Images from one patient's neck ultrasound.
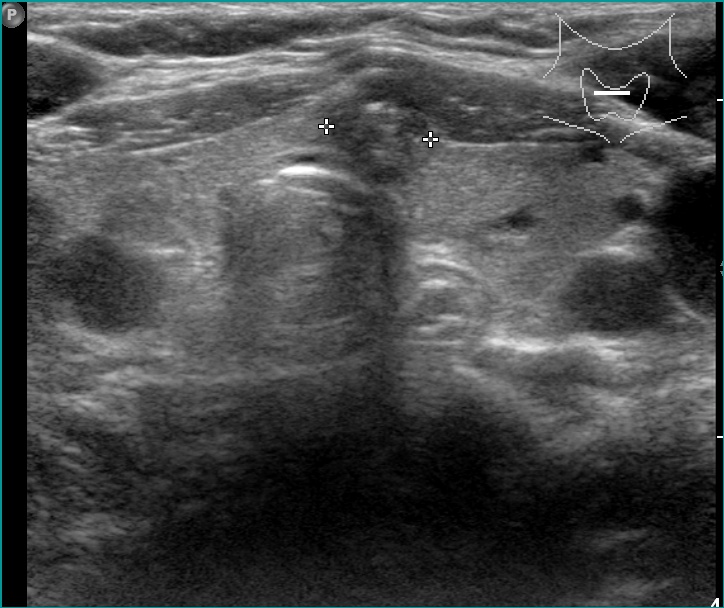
Image 1: B-mode, transverse, calipers placed.
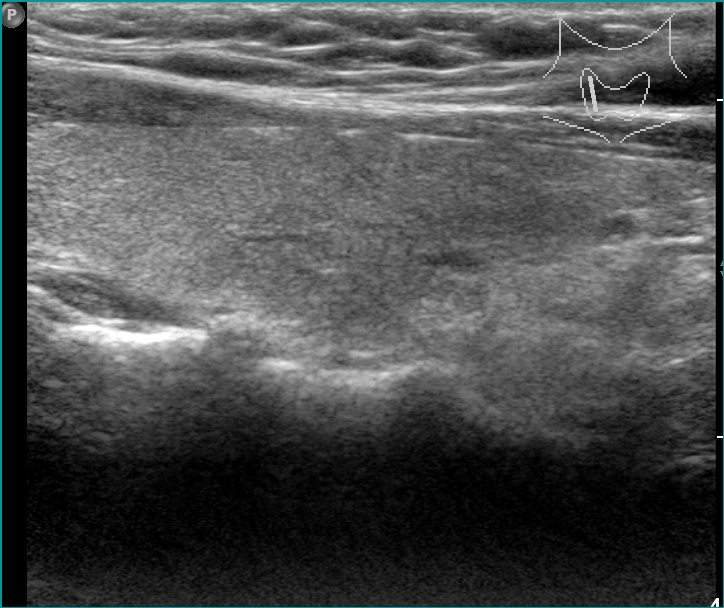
Image 2: B-mode, longitudinal.
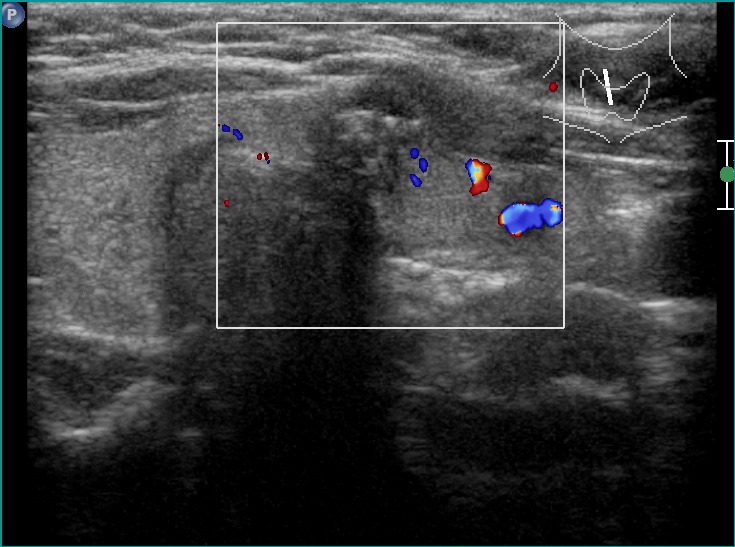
Image 3: Colour Doppler, longitudinal.
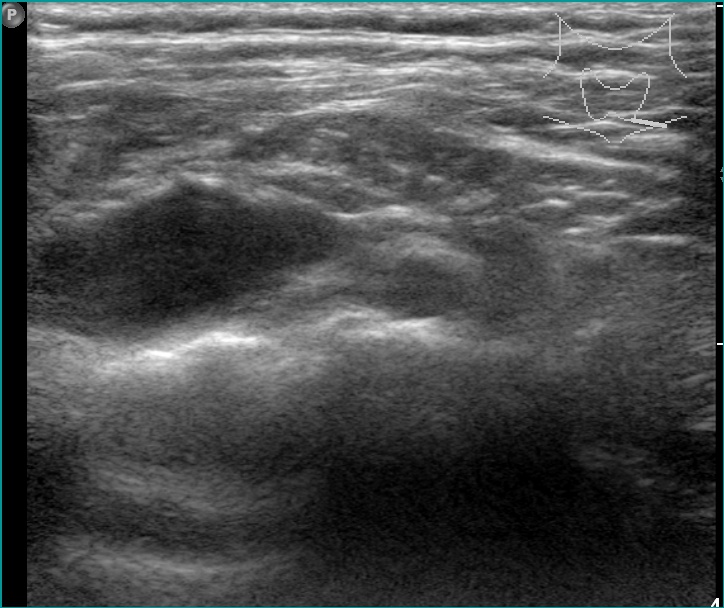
Image 4: B-mode.
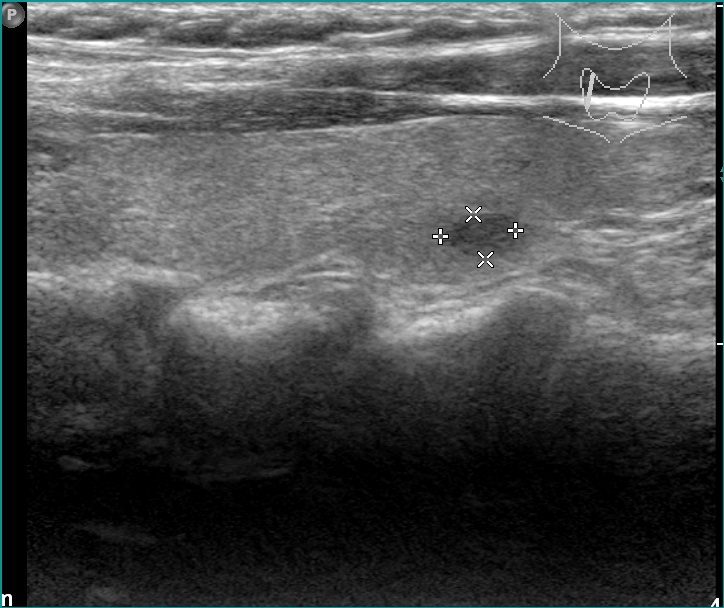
Image 5: B-mode, longitudinal, calipers placed.
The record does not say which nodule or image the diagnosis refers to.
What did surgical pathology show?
Pathology after thyroid surgery: malignant.